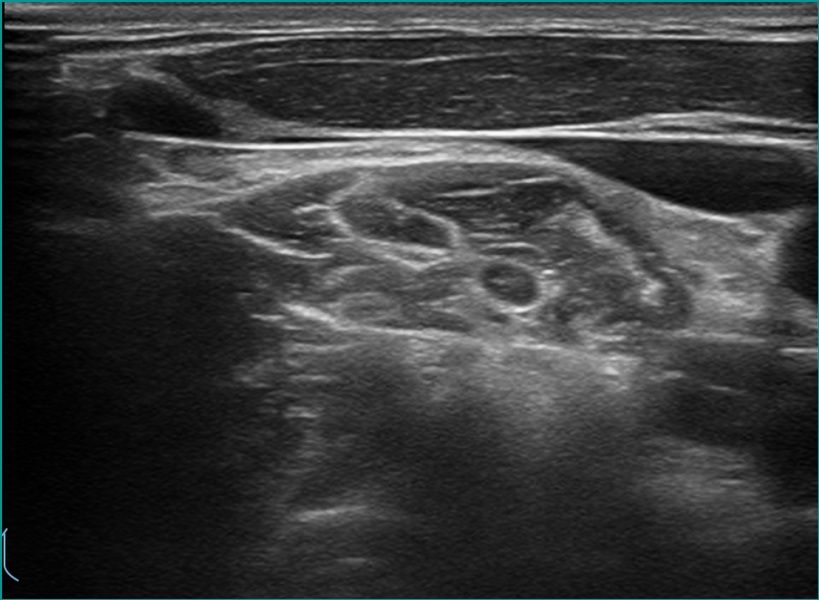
Thyroid ultrasound examination, with neck views.
Image 1: Grey-scale.
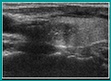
Image 2: Grey-scale.
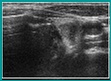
Image 3: Grey-scale.
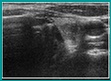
Image 4: Grey-scale.
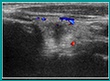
Image 5: Colour Doppler.
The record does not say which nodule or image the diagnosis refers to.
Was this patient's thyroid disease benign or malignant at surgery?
Final histological diagnosis after thyroidectomy: malignant.